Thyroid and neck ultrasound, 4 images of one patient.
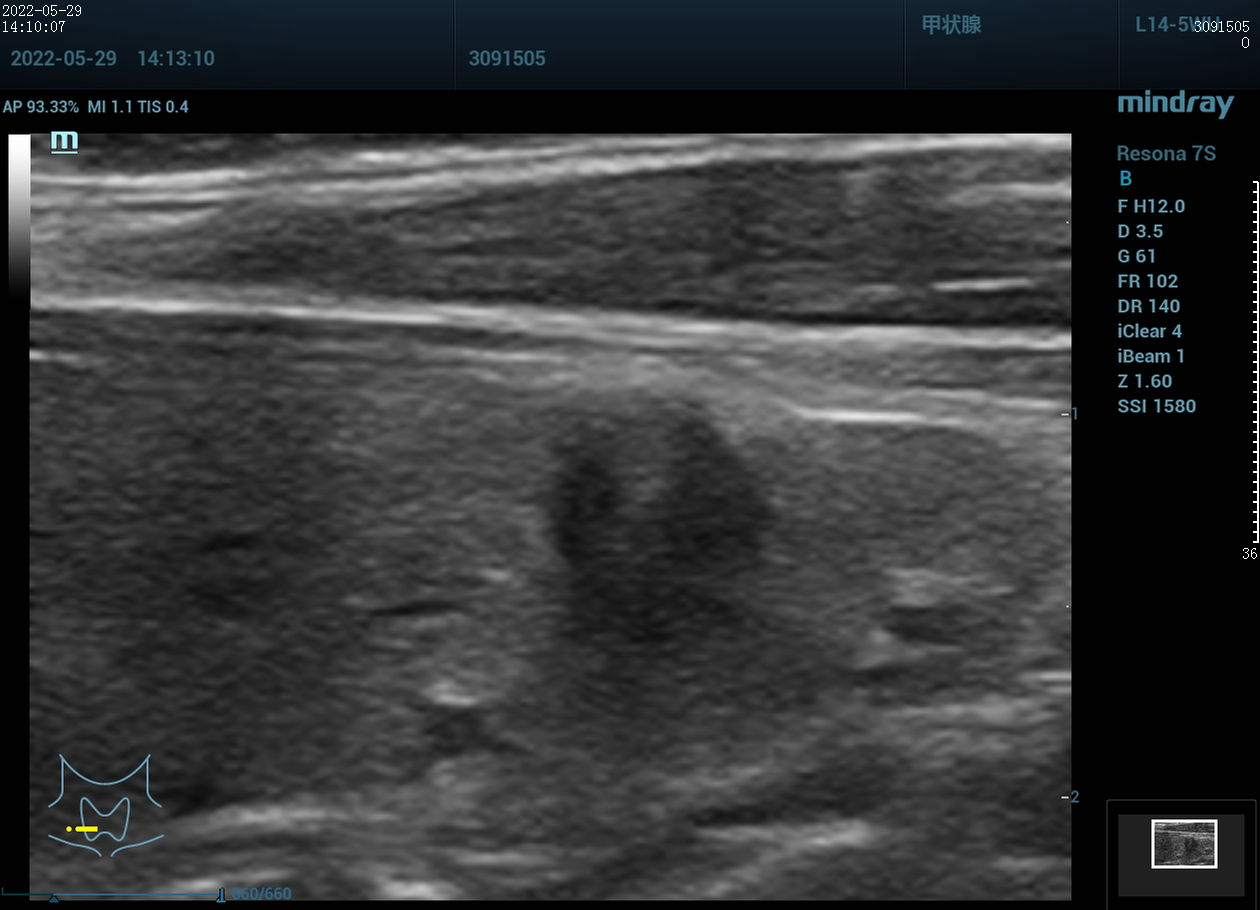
Image 1: B-mode.
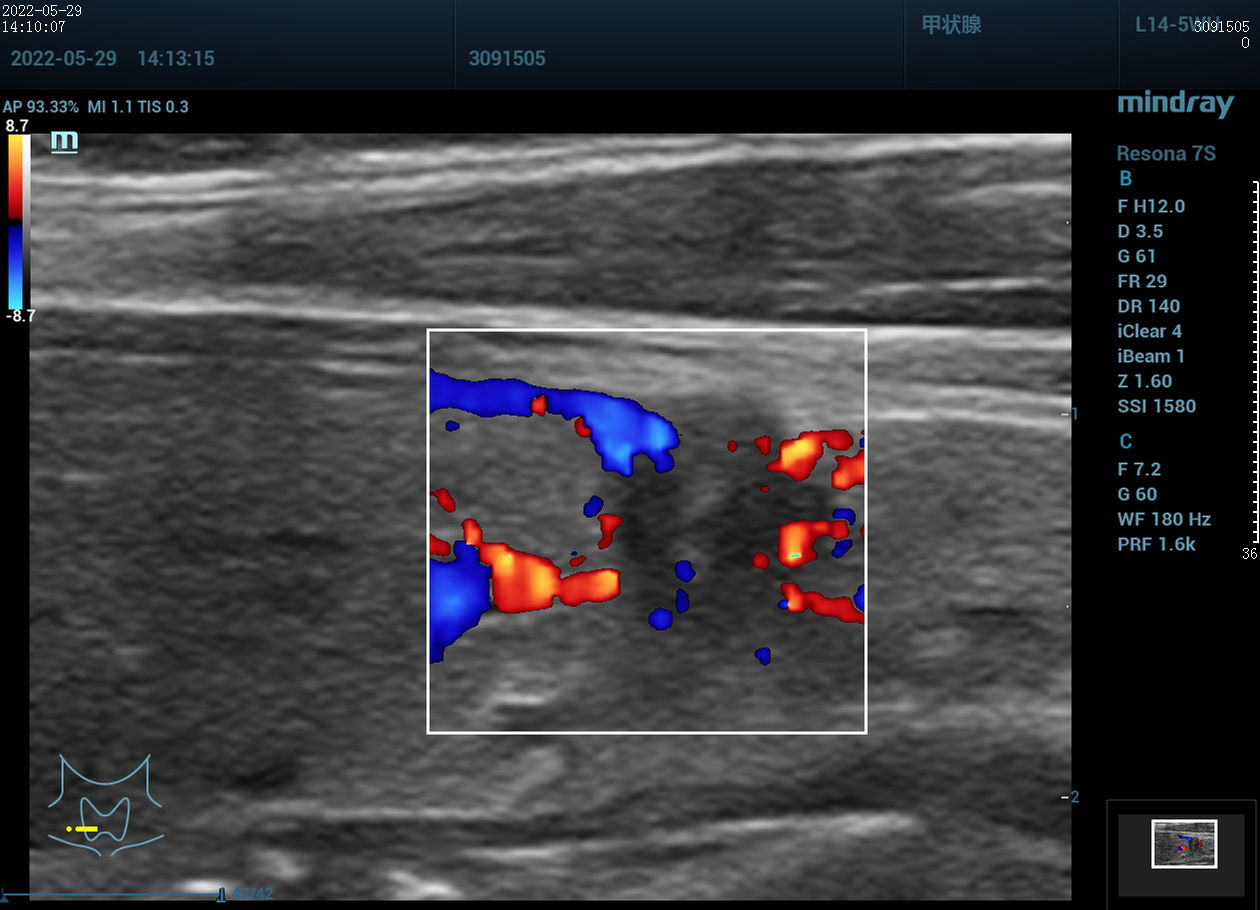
Image 2: Colour Doppler.
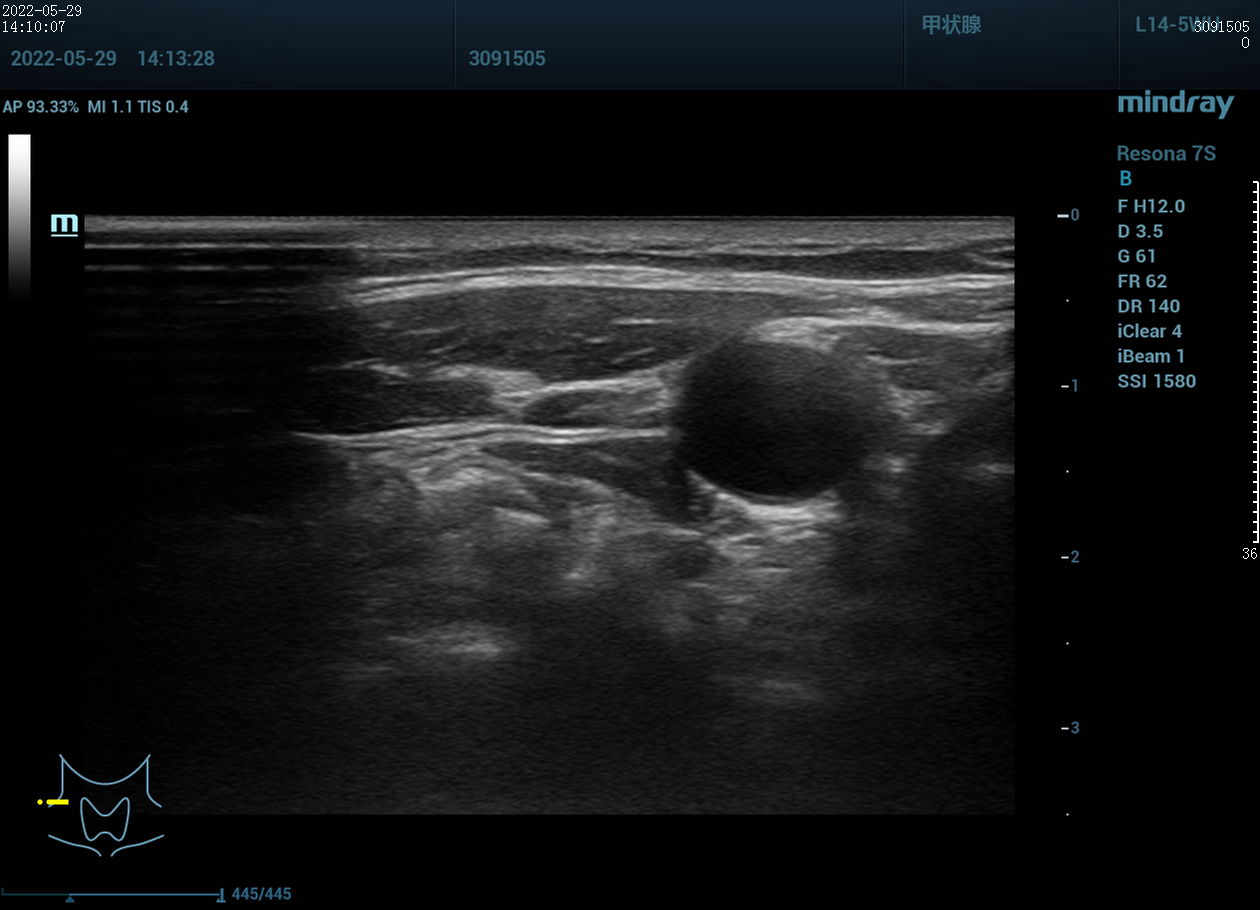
Image 3: B-mode.
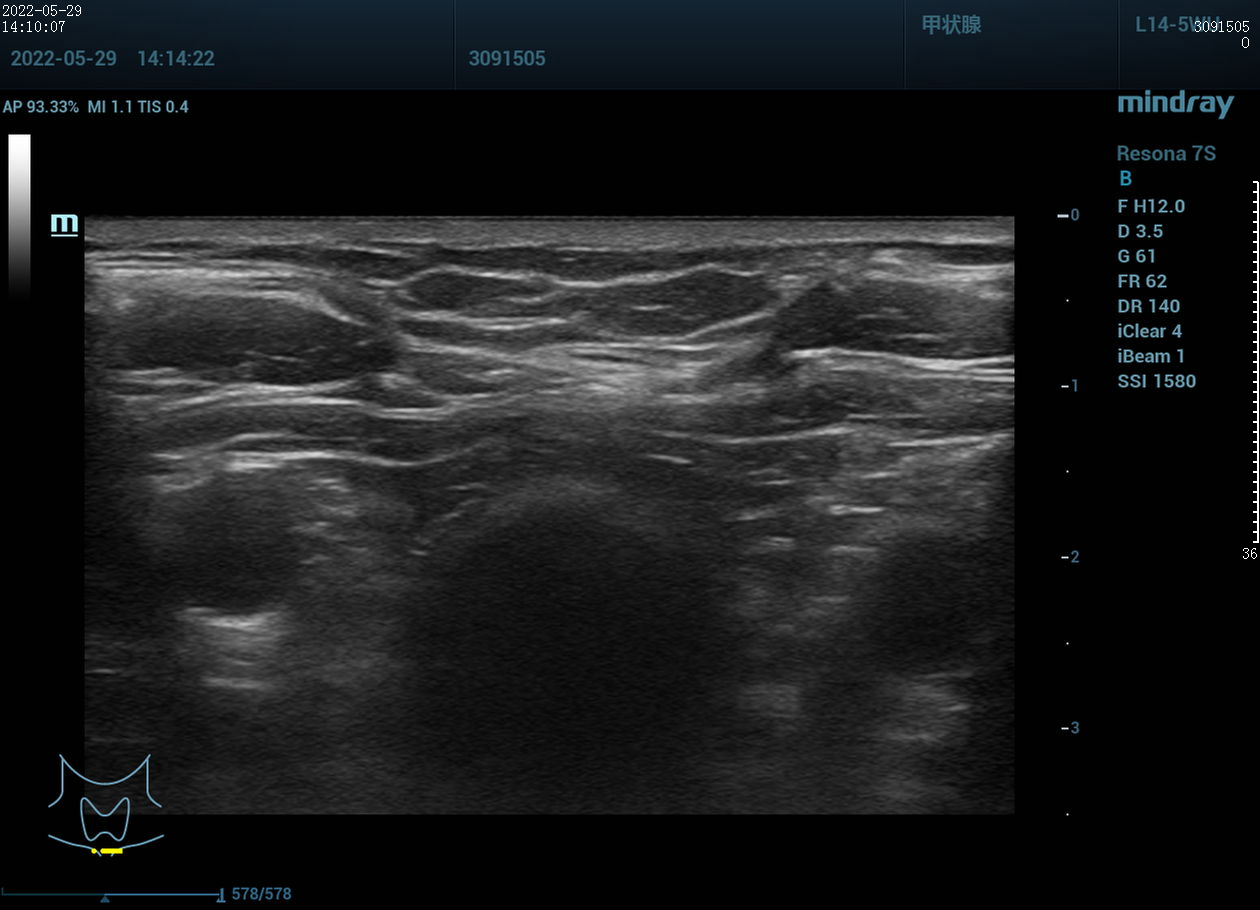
Image 4: B-mode.
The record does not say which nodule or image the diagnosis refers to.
Pathology after thyroid surgery: malignant.